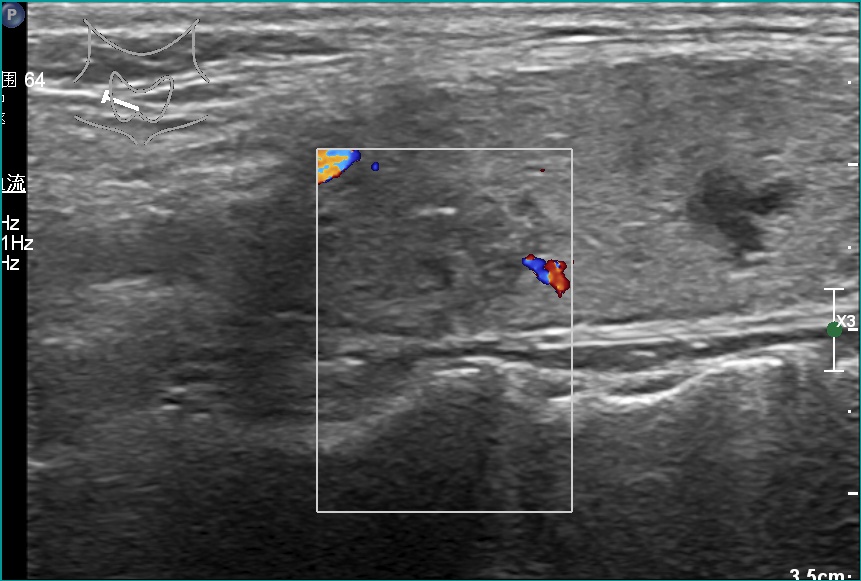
Thyroid ultrasound examination.
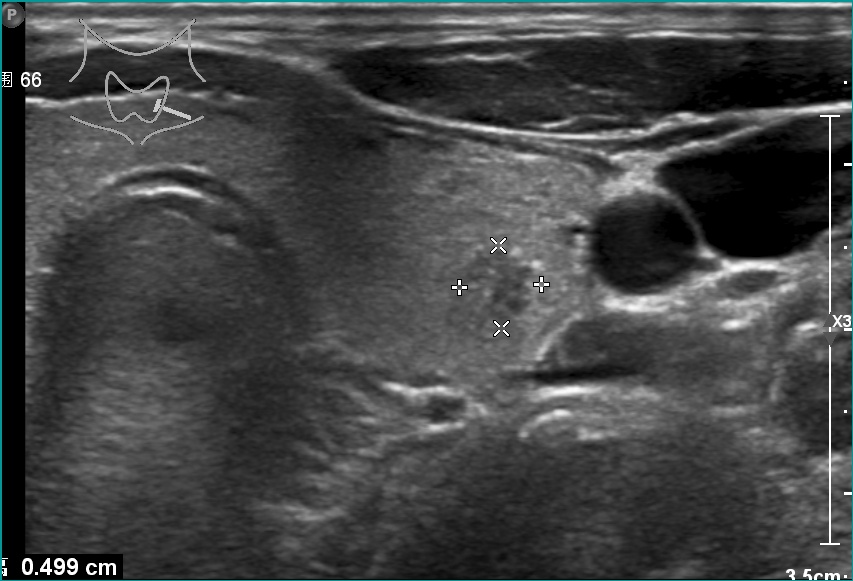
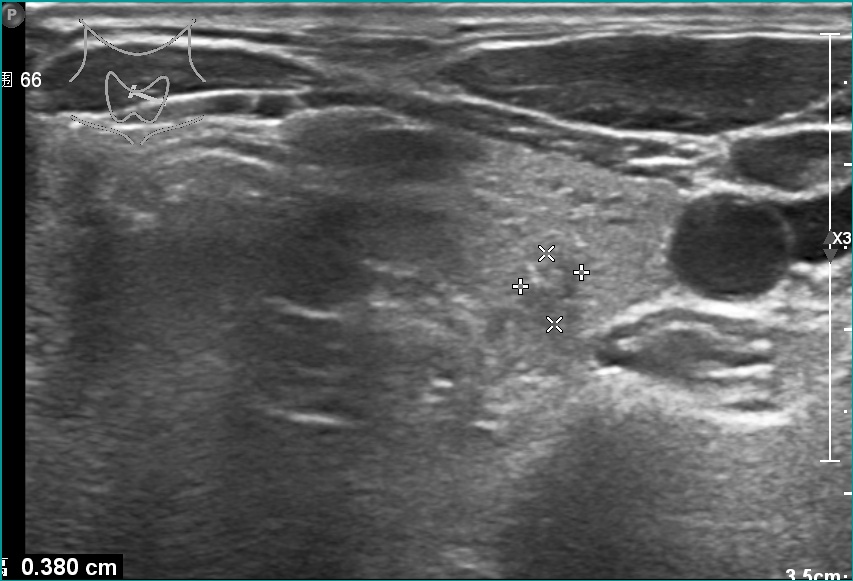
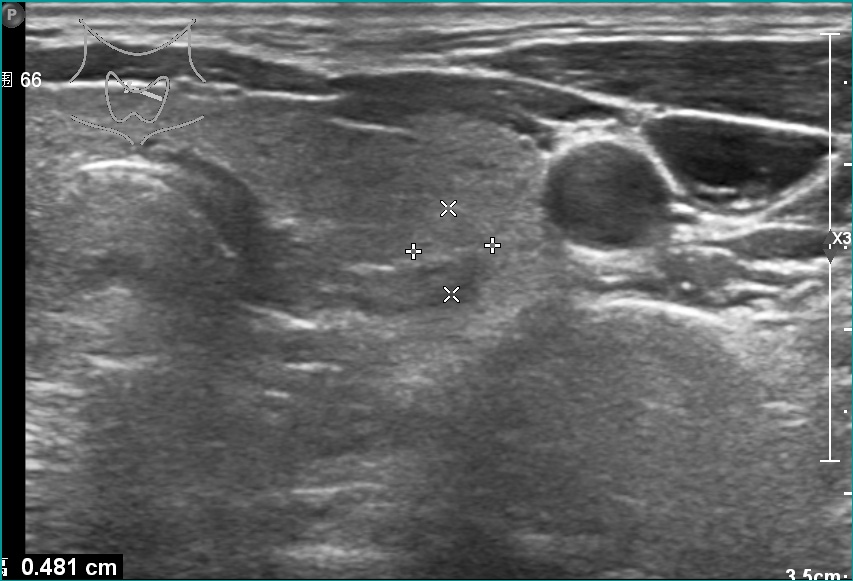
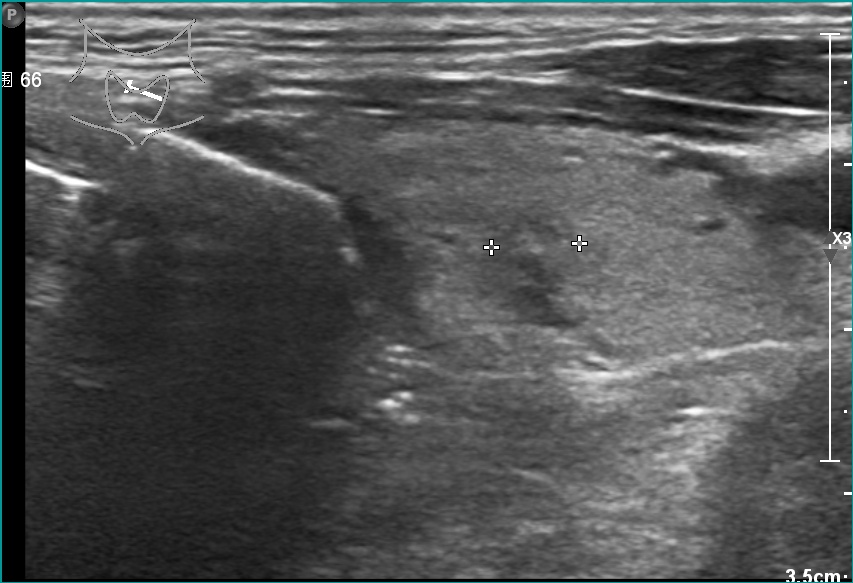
Grey-scale: images 2, 3, 4 and 5. Colour Doppler: image 1. Transverse: images 3 and 4. Calipers on images 2, 3, 4 and 5.
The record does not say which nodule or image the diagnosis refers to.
Histology (surgical specimen): malignant.